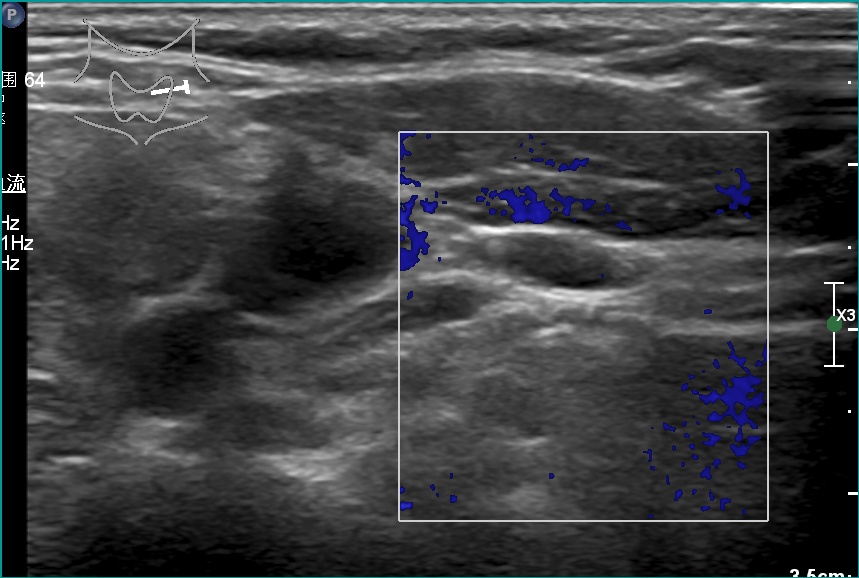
Neck ultrasound for thyroid disease.
Image 1: Doppler mode.
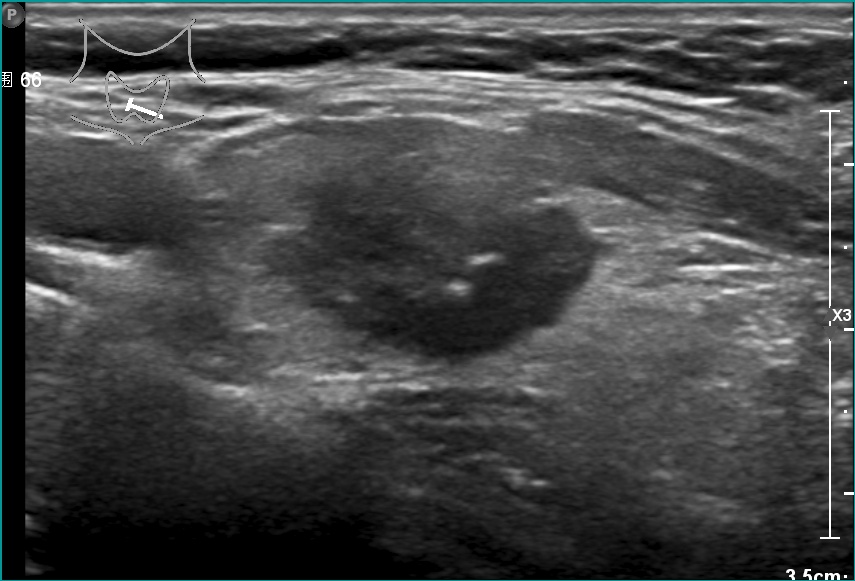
Image 2: B-mode.
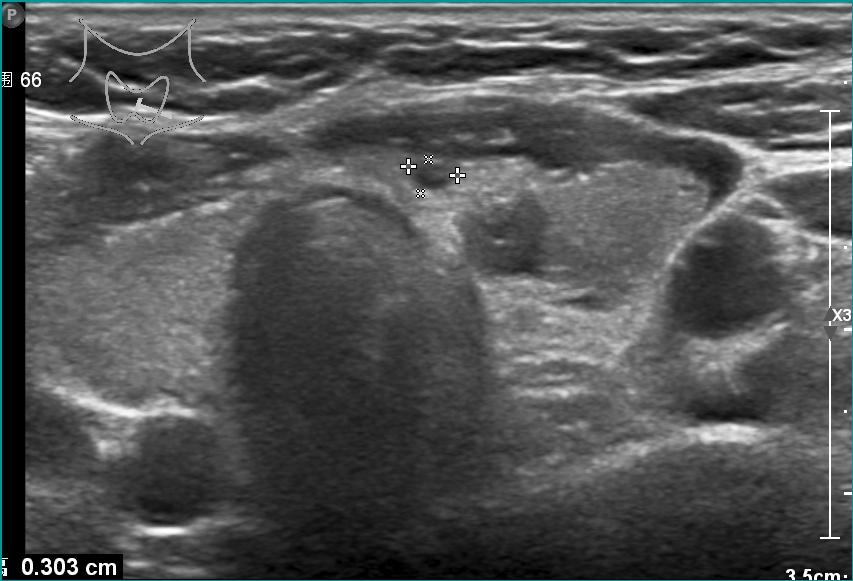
Image 3: B-mode, transverse, with calipers.
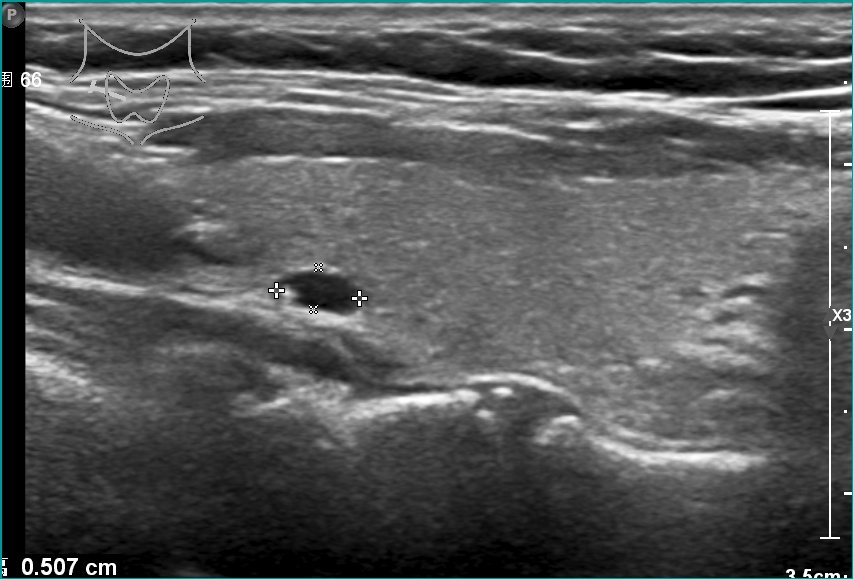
Image 4: B-mode, longitudinal, with calipers.
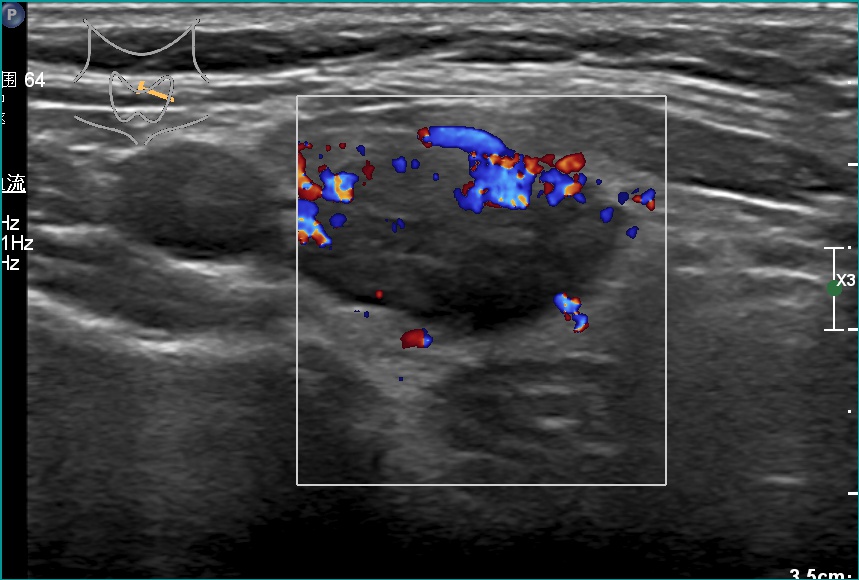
Image 5: Colour flow Doppler.
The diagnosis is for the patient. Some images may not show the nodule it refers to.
The thyroid tissue removed at surgery was malignant on histology.